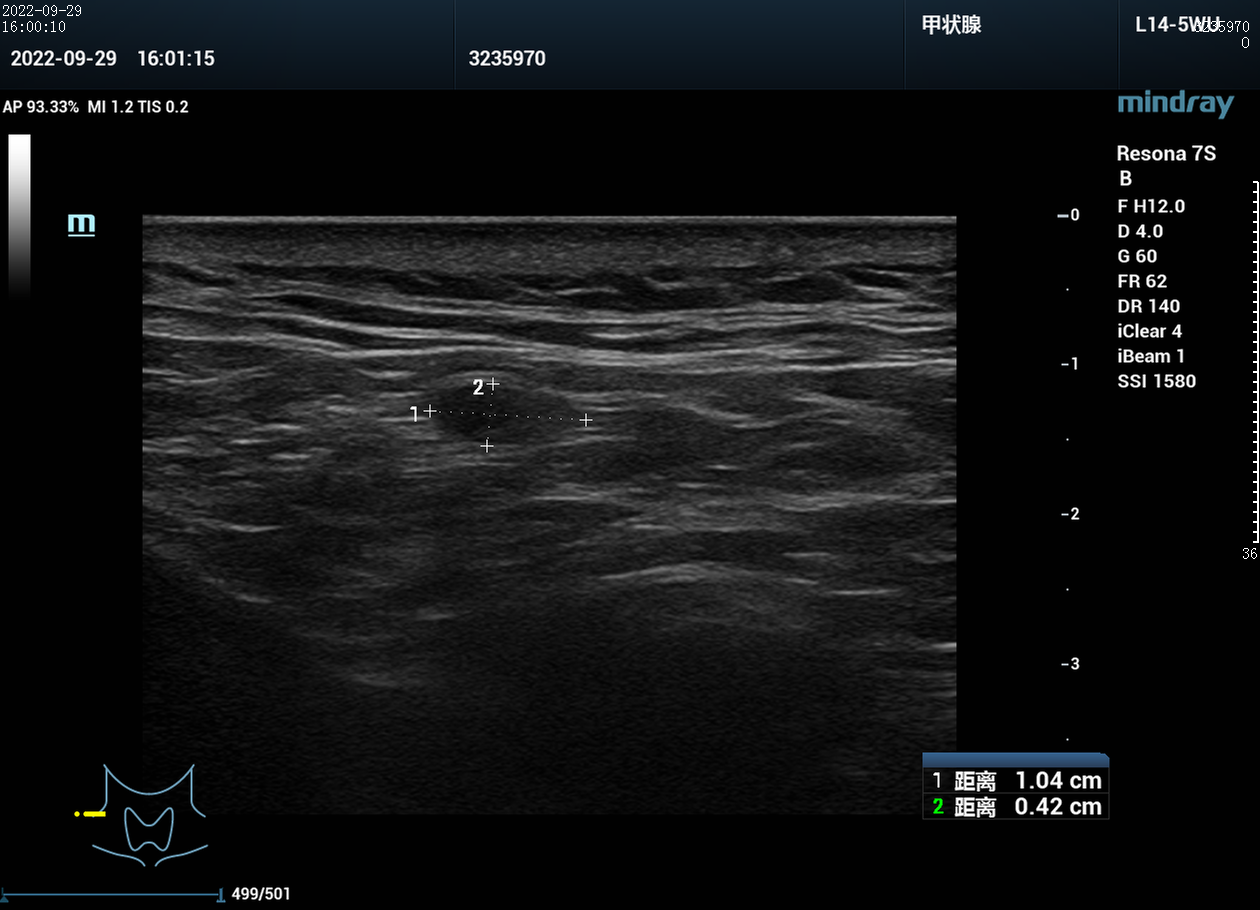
Thyroid and neck sonography.
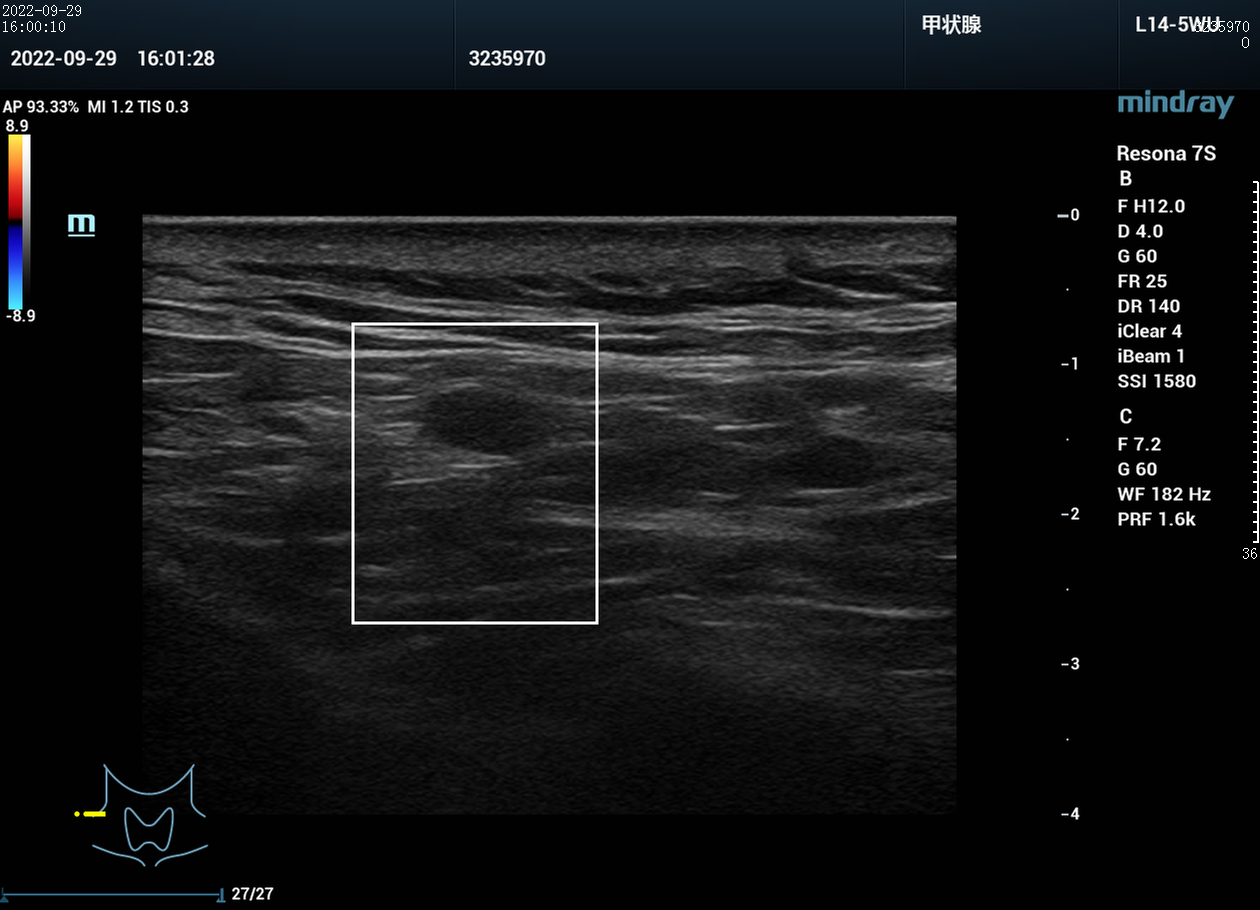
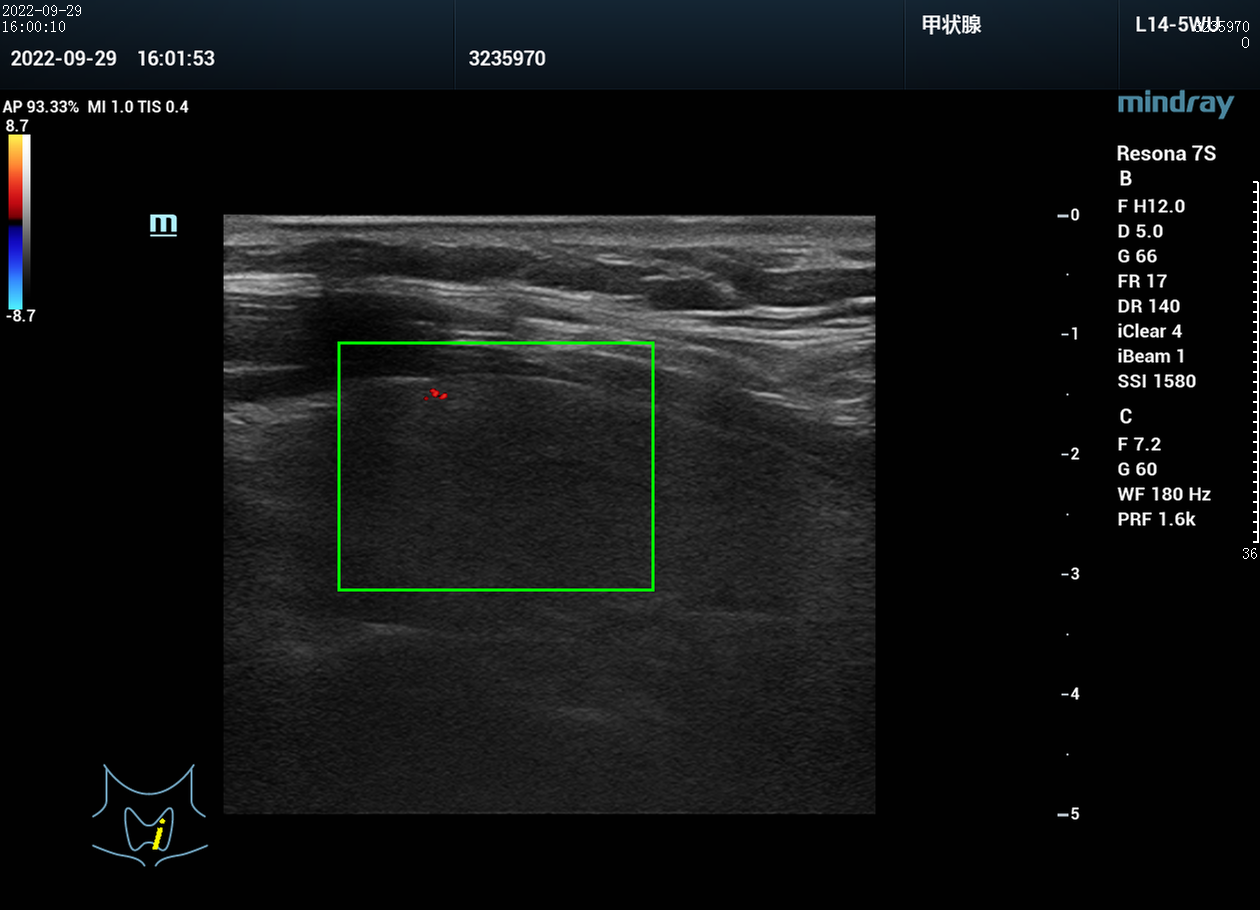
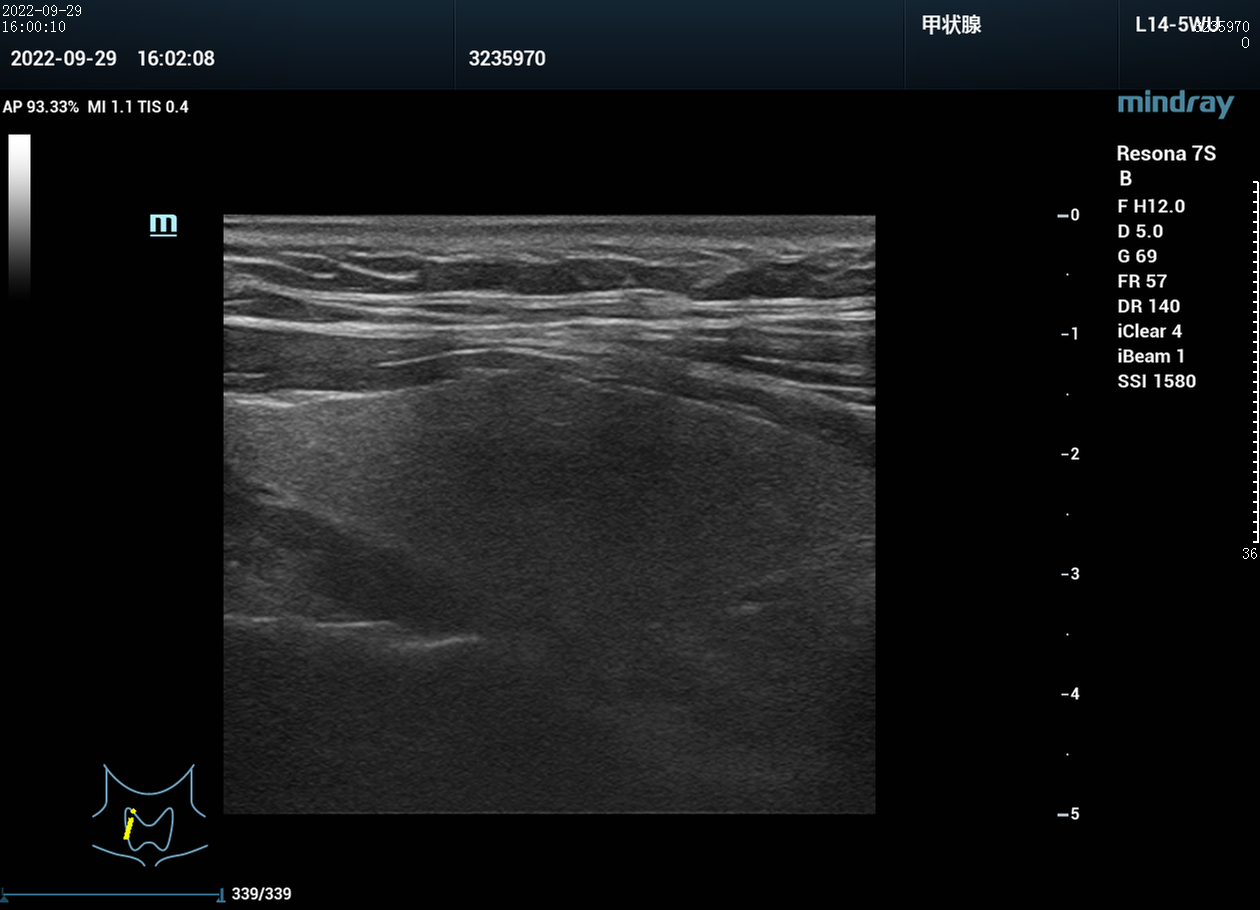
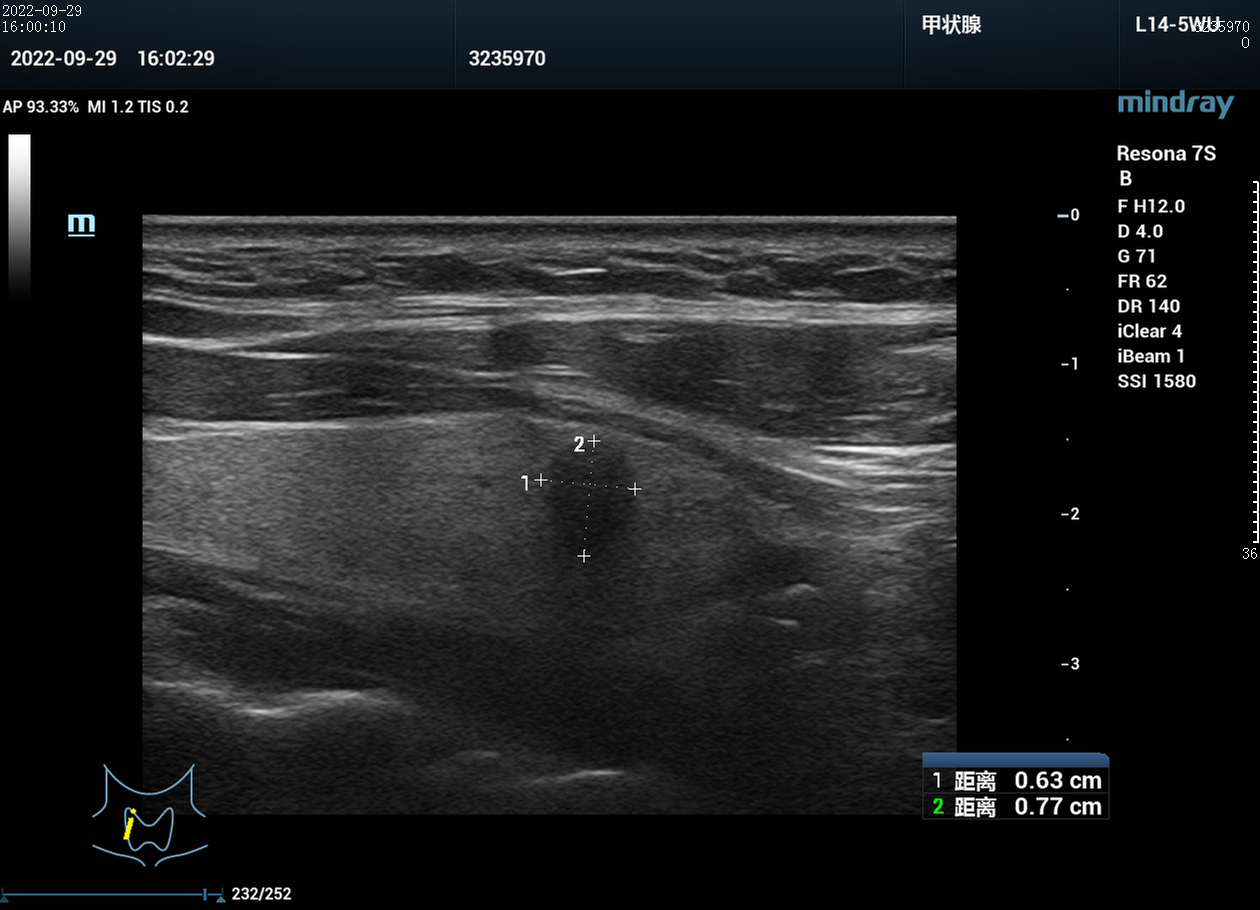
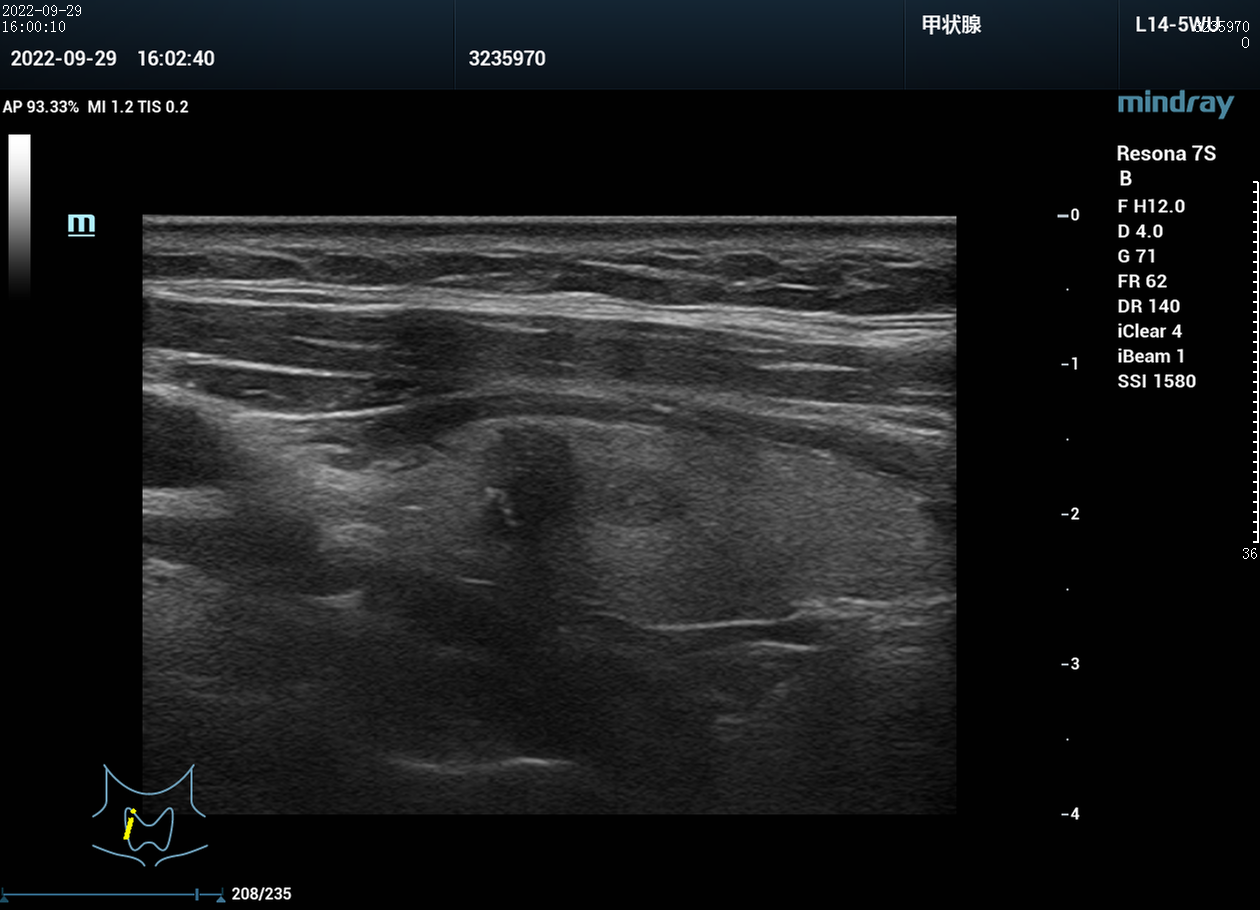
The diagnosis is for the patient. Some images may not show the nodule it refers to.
{"images": [{"image": 1, "mode": "B-mode", "plane": null, "calipers": true}, {"image": 2, "mode": "colour Doppler", "plane": null, "calipers": false}, {"image": 3, "mode": "colour Doppler", "plane": null, "calipers": false}, {"image": 4, "mode": "B-mode", "plane": null, "calipers": false}, {"image": 5, "mode": "B-mode", "plane": null, "calipers": true}, {"image": 6, "mode": "B-mode", "plane": null, "calipers": false}], "surgical_pathology": "malignant"}